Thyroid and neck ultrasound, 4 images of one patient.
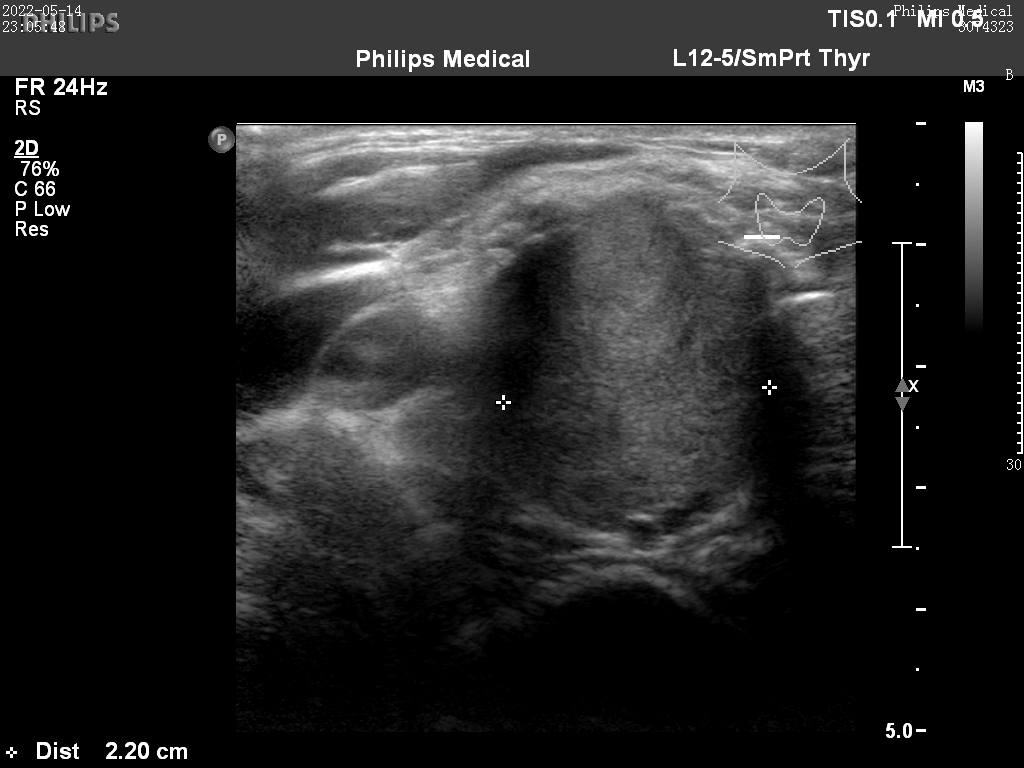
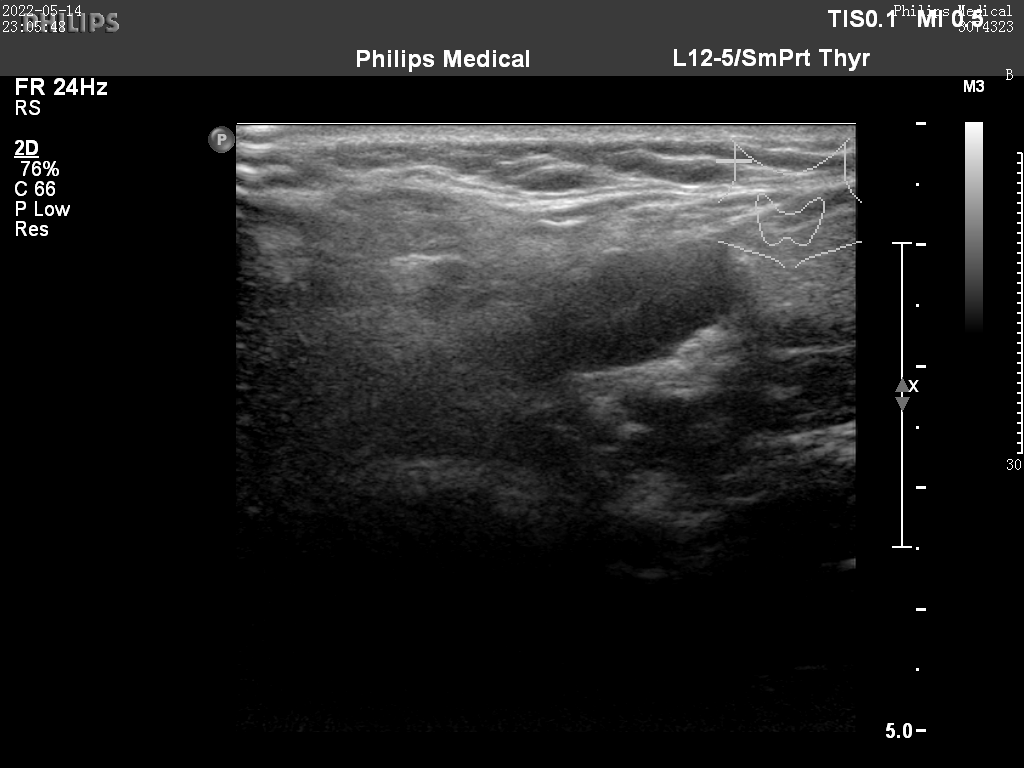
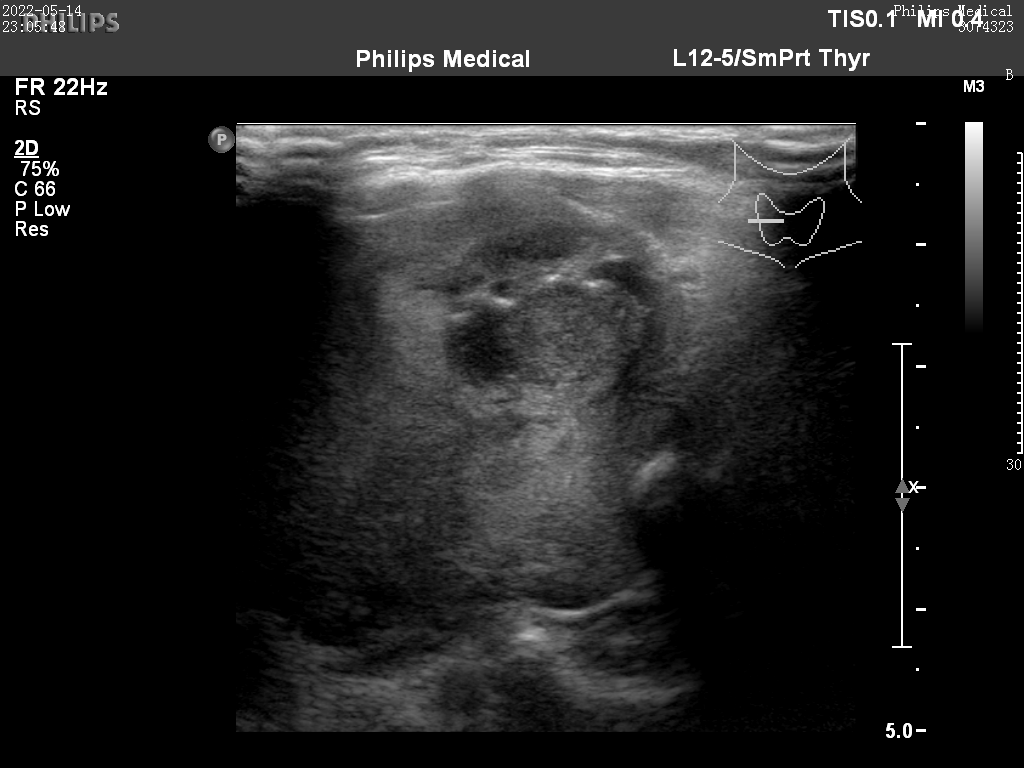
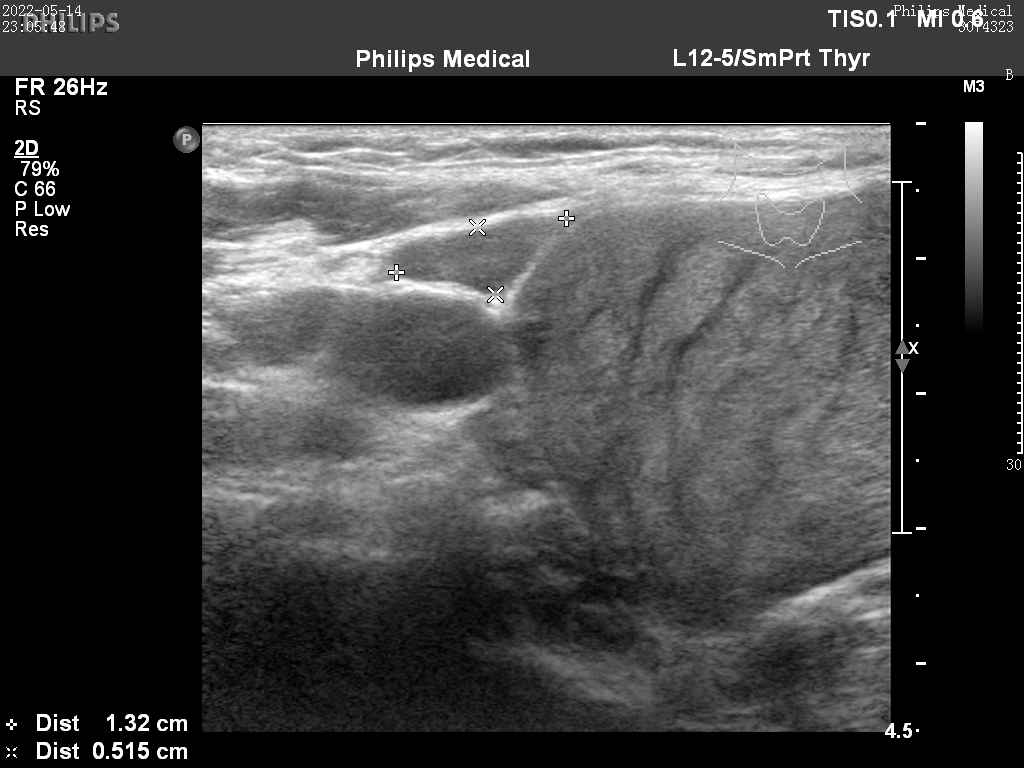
Grey-scale: all images. Transverse: image 3. Calipers are placed on images 1 and 4.
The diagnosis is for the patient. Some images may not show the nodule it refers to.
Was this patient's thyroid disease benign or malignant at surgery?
The patient had thyroid surgery, and histology showed benign disease.